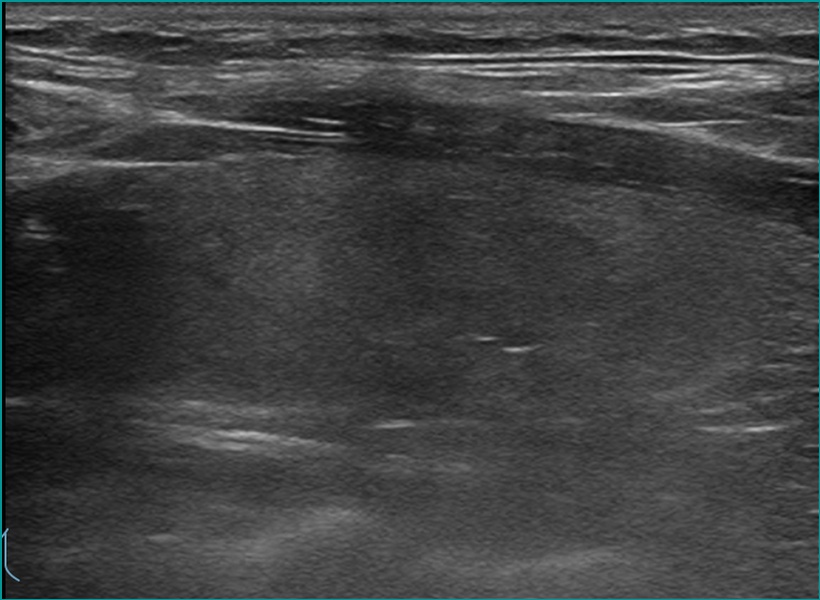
Thyroid ultrasound examination.
Image 1: Grey-scale.
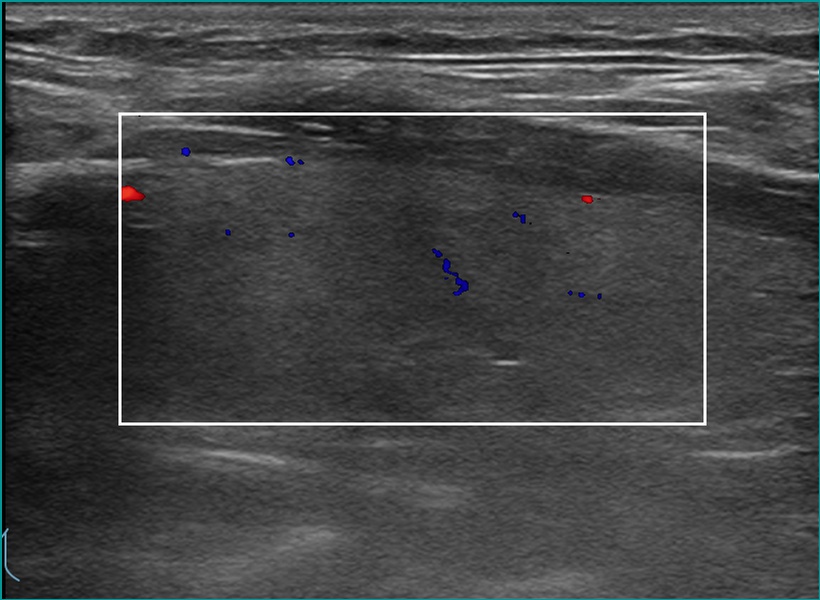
Image 2: Colour Doppler.
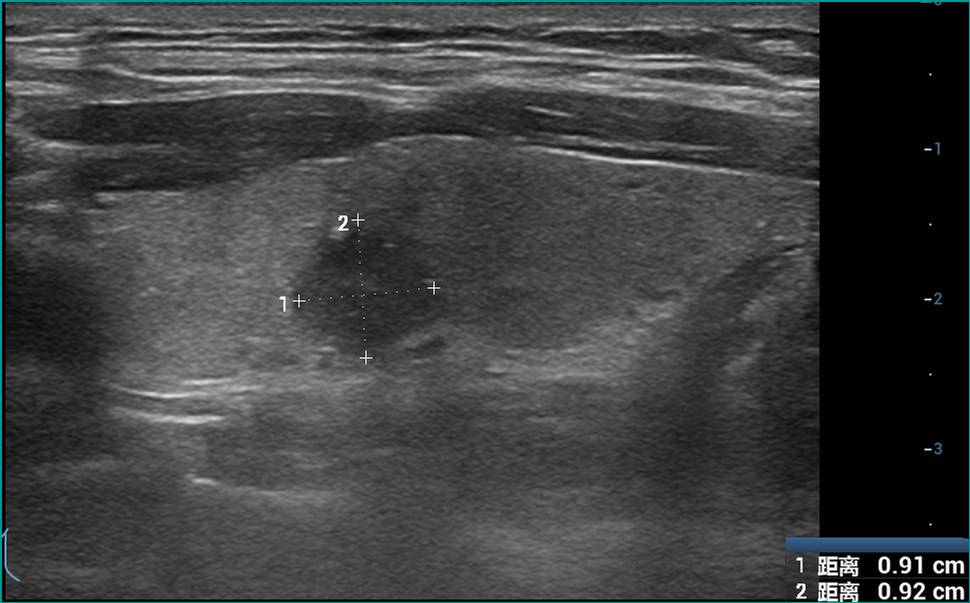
Image 3: Grey-scale, with calipers.
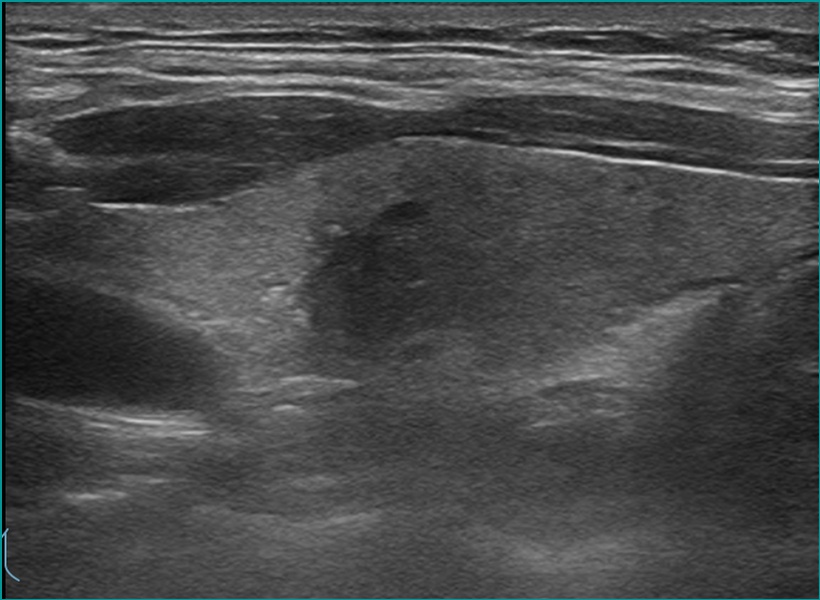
Image 4: Grey-scale.
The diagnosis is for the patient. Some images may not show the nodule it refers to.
Pathology after thyroid surgery: malignant.